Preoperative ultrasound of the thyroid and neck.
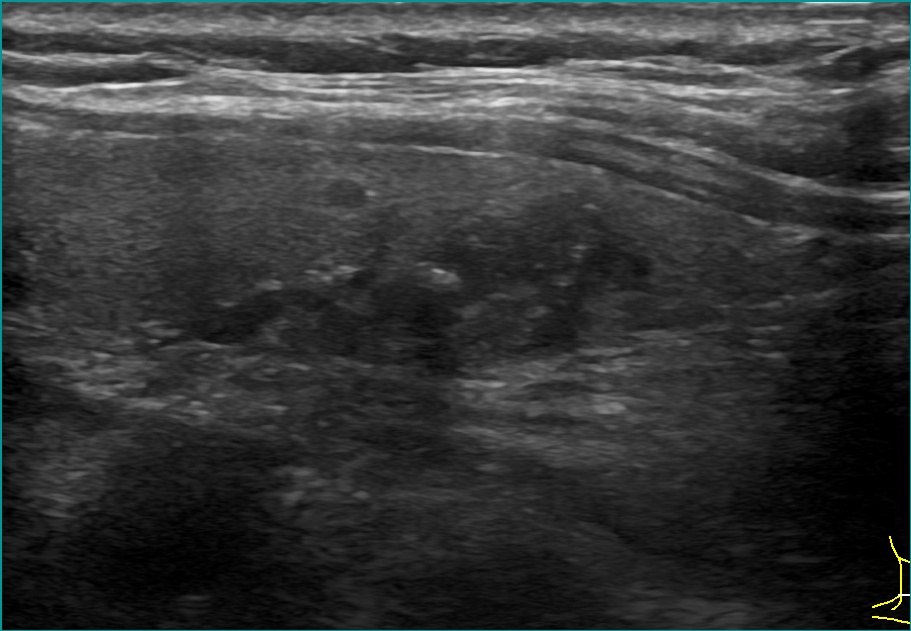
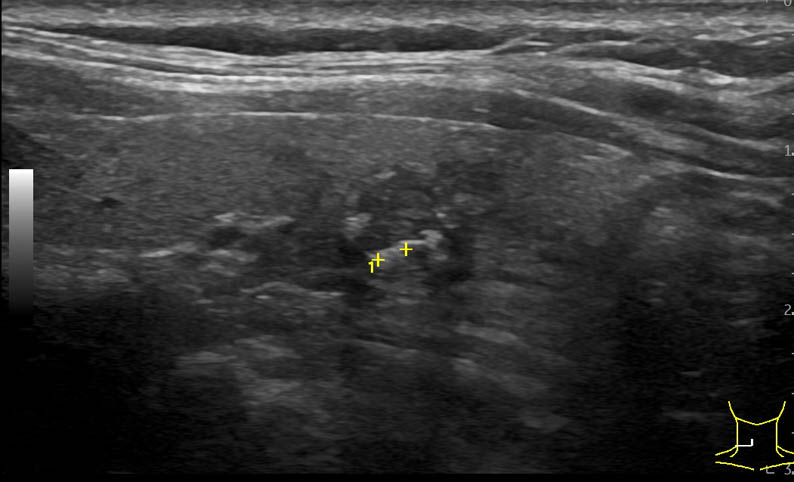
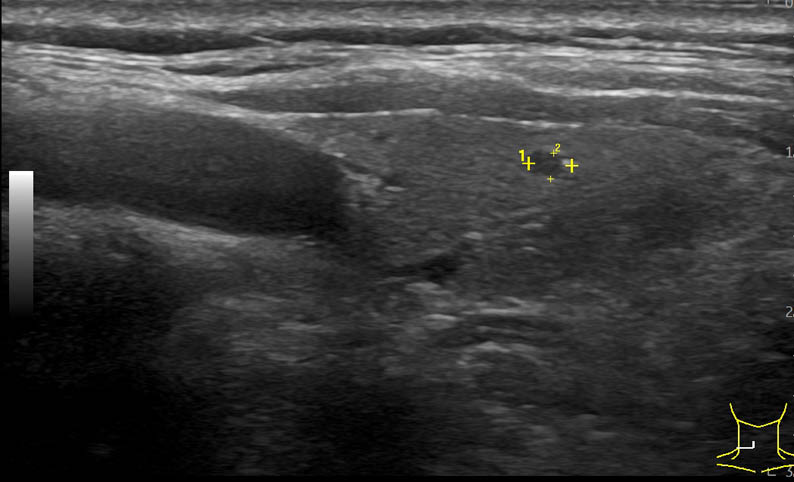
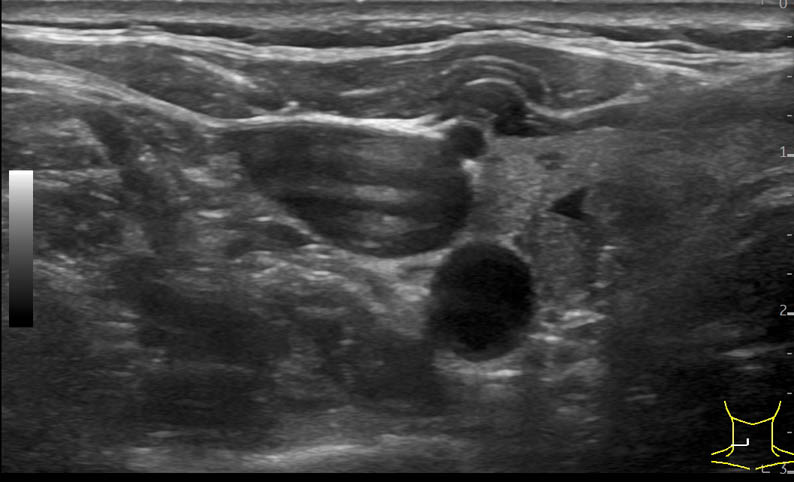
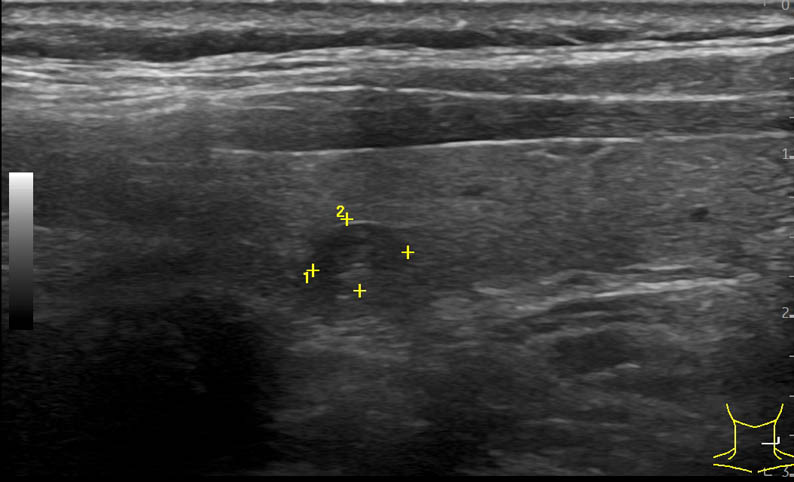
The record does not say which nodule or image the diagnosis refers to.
{"images": [{"image": 1, "mode": "B-mode", "plane": "longitudinal", "calipers": false}, {"image": 2, "mode": "B-mode", "plane": null, "calipers": true}, {"image": 3, "mode": "B-mode", "plane": "longitudinal", "calipers": true}, {"image": 4, "mode": "B-mode", "plane": "transverse", "calipers": false}, {"image": 5, "mode": "B-mode", "plane": "longitudinal", "calipers": true}], "surgical_pathology": "benign"}